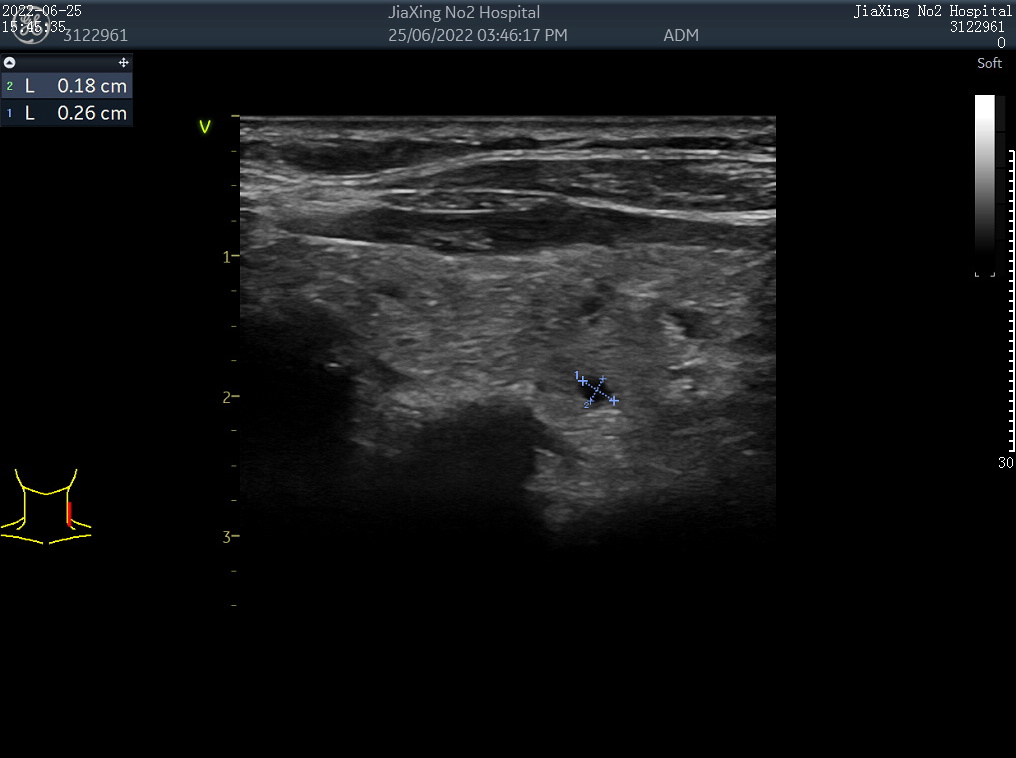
Neck ultrasound for thyroid disease.
Image 1: B-mode, longitudinal, calipers placed.
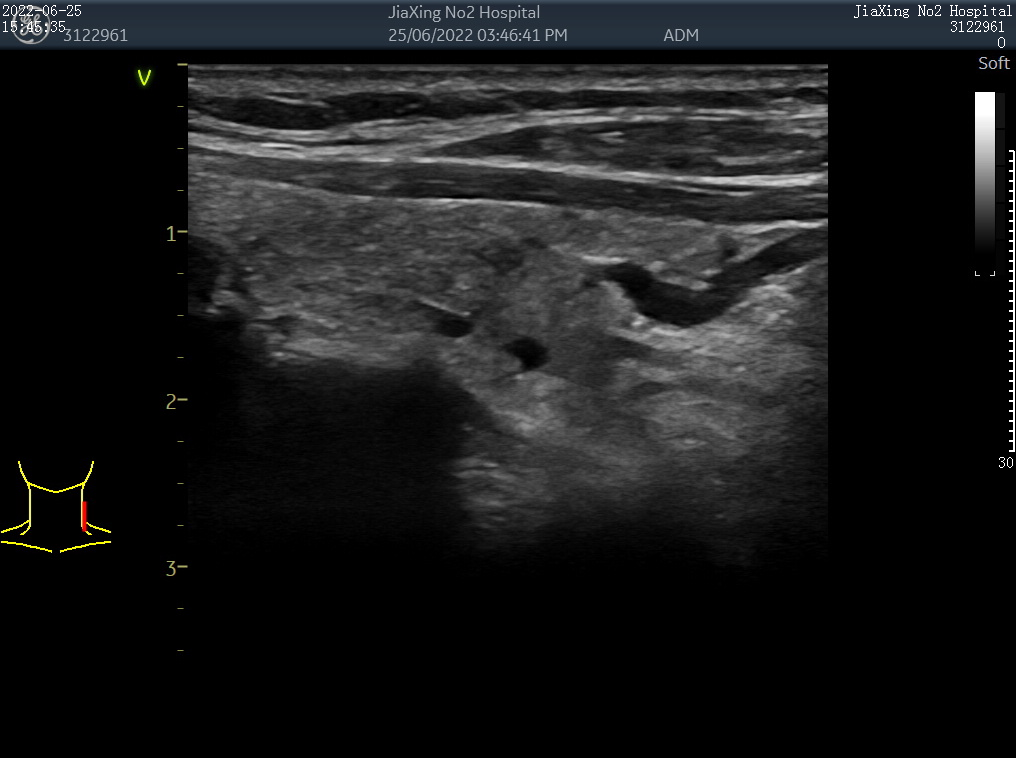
Image 2: B-mode, longitudinal.
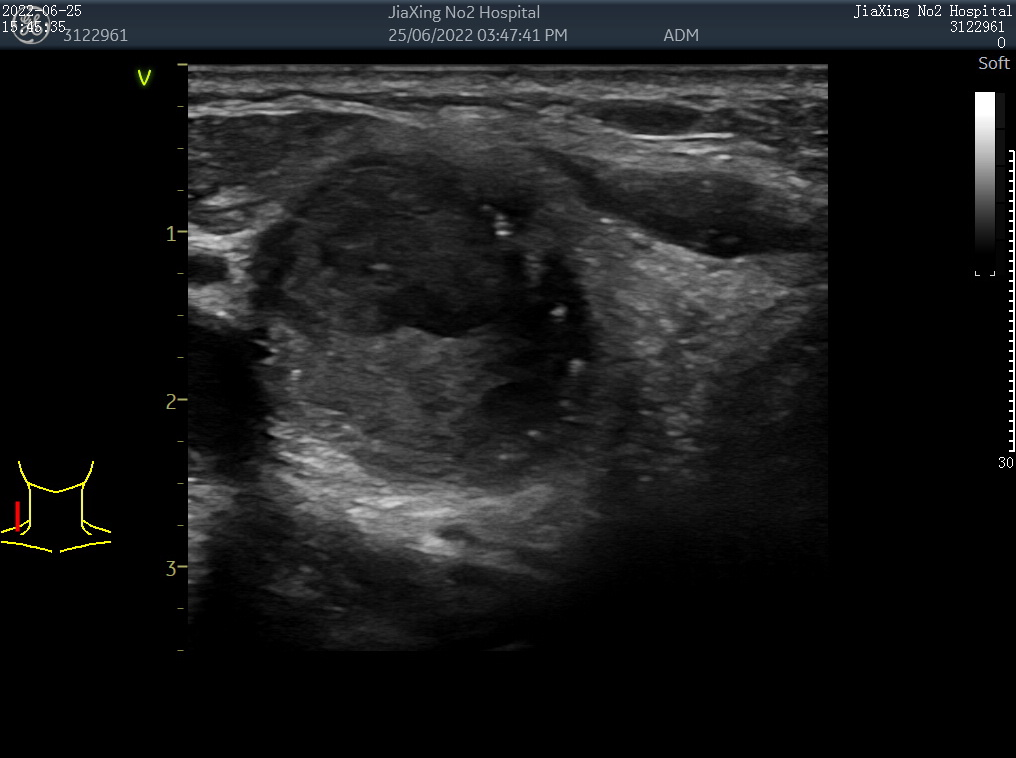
Image 3: B-mode.
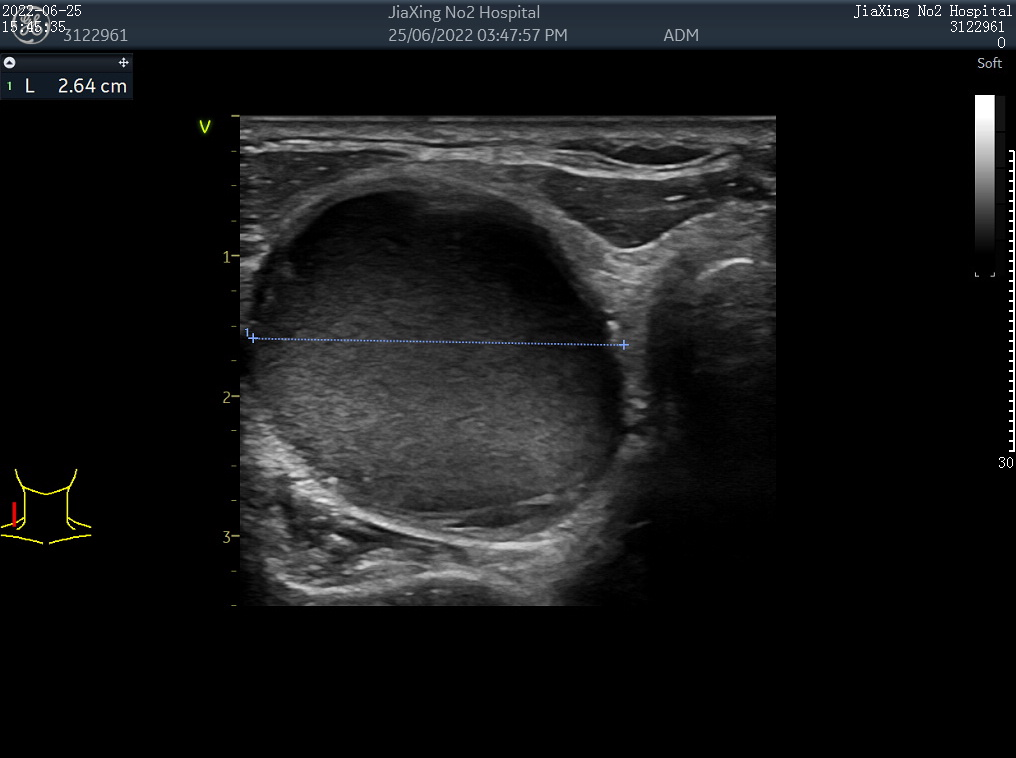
Image 4: B-mode, calipers placed.
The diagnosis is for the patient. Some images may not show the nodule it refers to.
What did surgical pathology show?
Surgical histology: benign.